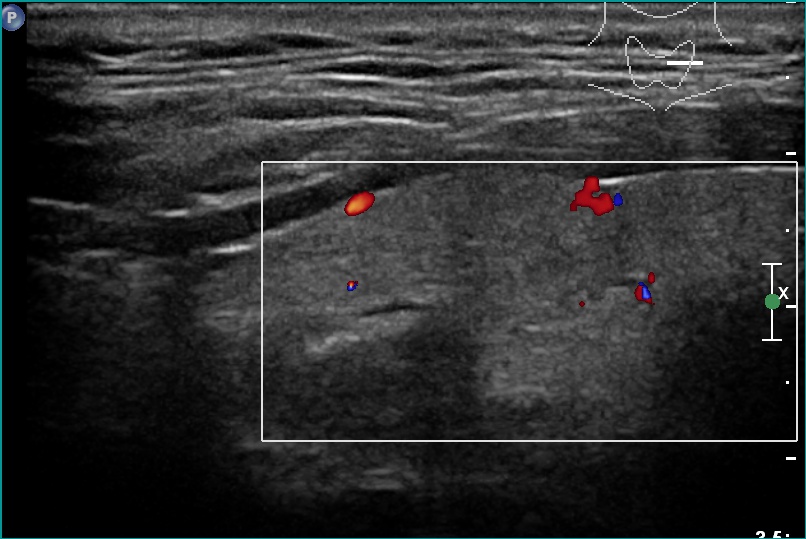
Ultrasound of the thyroid gland.
Image 1: Doppler mode.
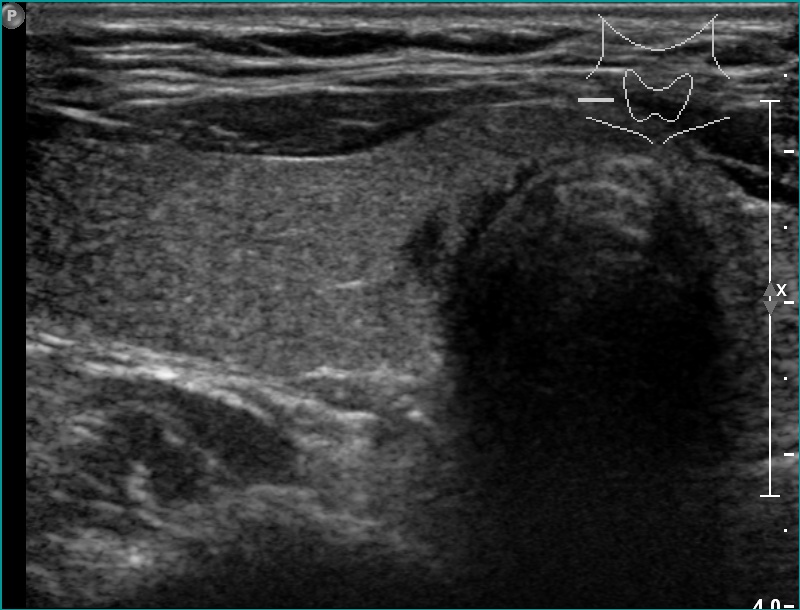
Image 2: Grey-scale, transverse.
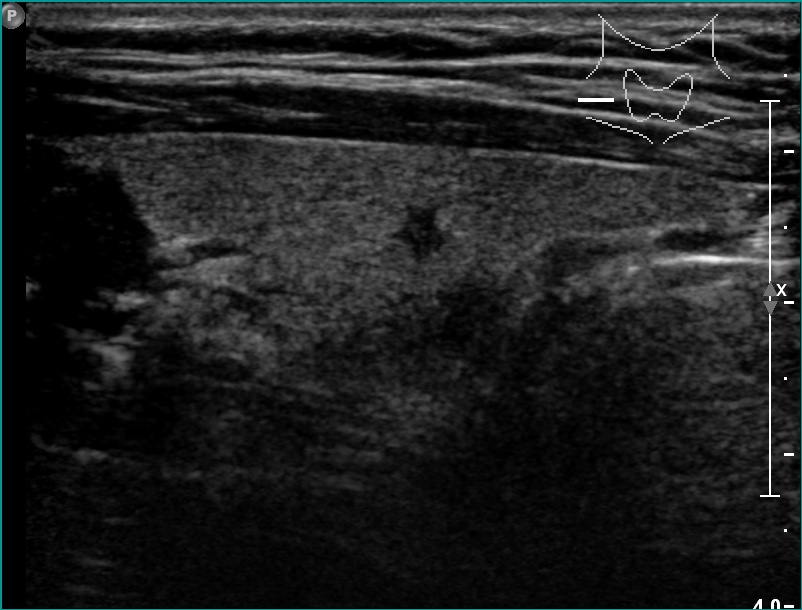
Image 3: Grey-scale.
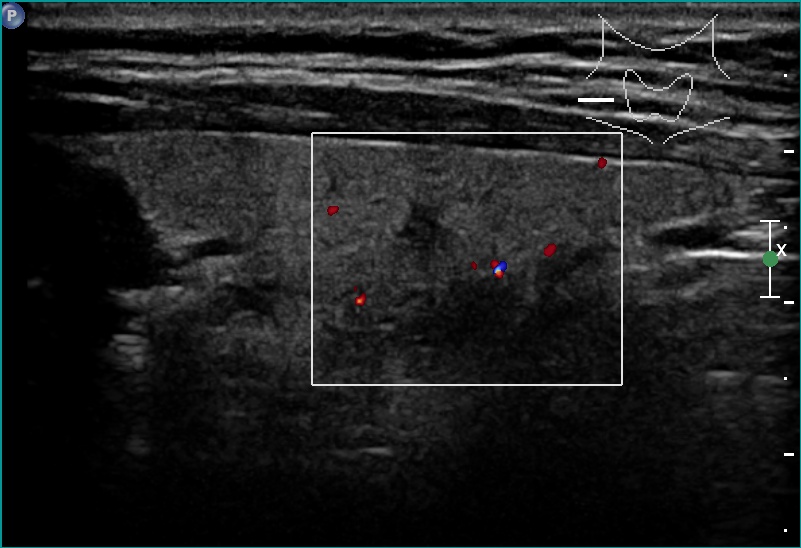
Image 4: Doppler mode.
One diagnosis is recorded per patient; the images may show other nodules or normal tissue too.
The thyroid tissue removed at surgery was malignant on histology.